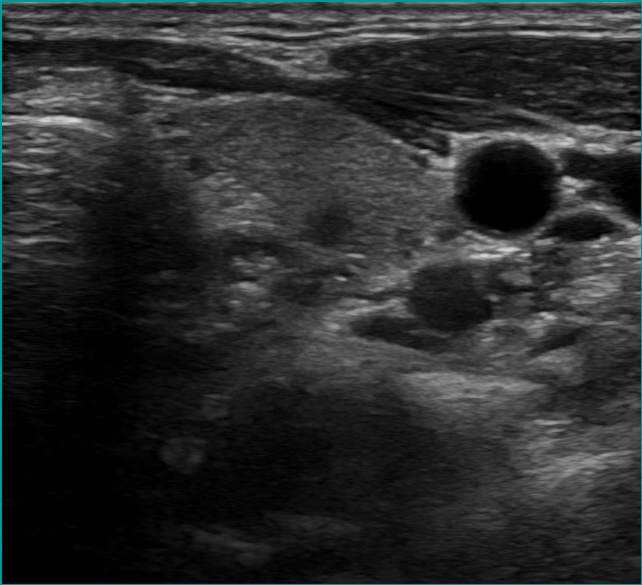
Thyroid and neck sonography.
Image 1: B-mode, transverse.
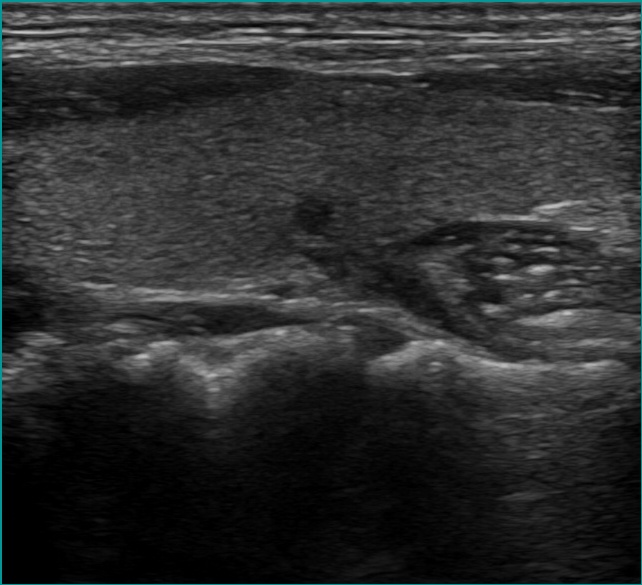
Image 2: B-mode, longitudinal.
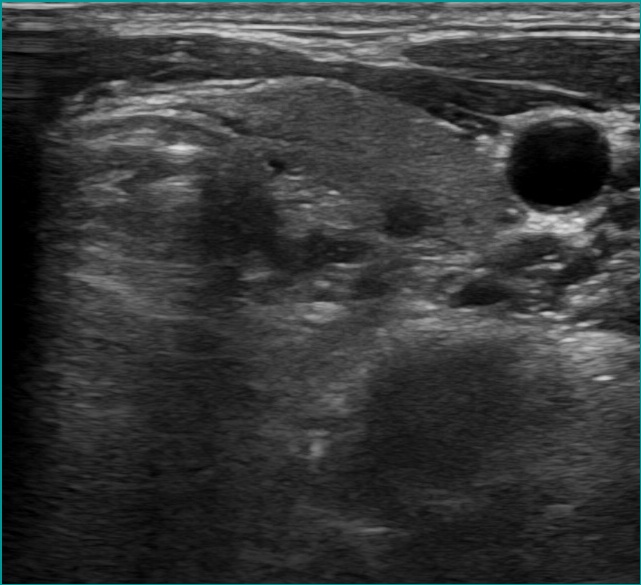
Image 3: B-mode, transverse.
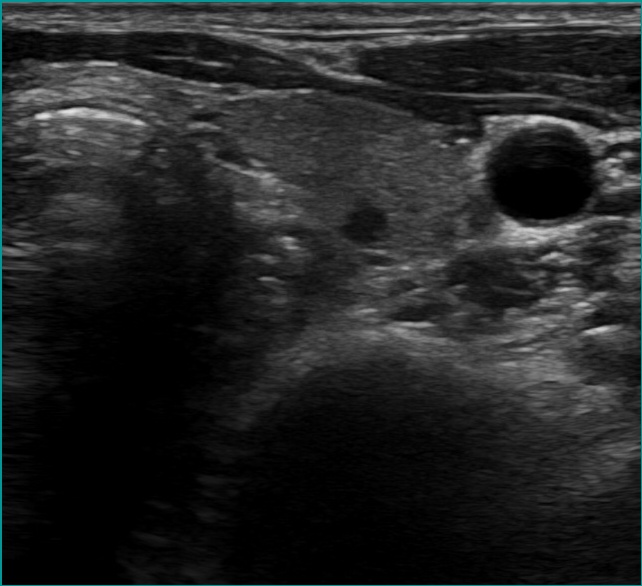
Image 4: B-mode, transverse.
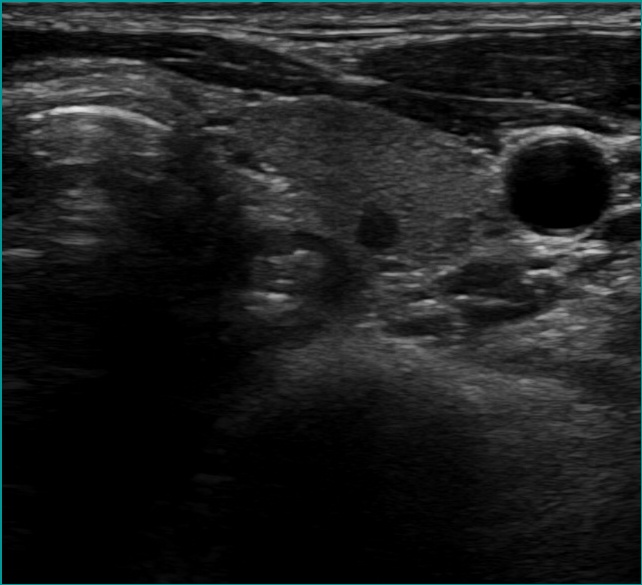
Image 5: B-mode, transverse.
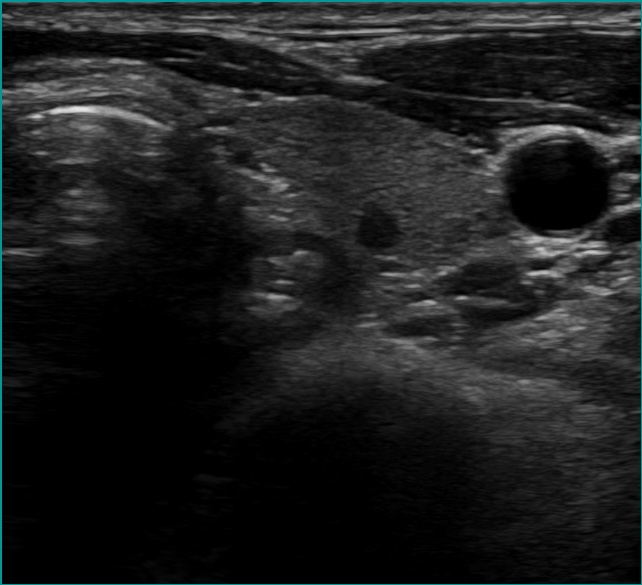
Image 6: B-mode, transverse.
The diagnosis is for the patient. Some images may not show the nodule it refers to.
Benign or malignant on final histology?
Malignant.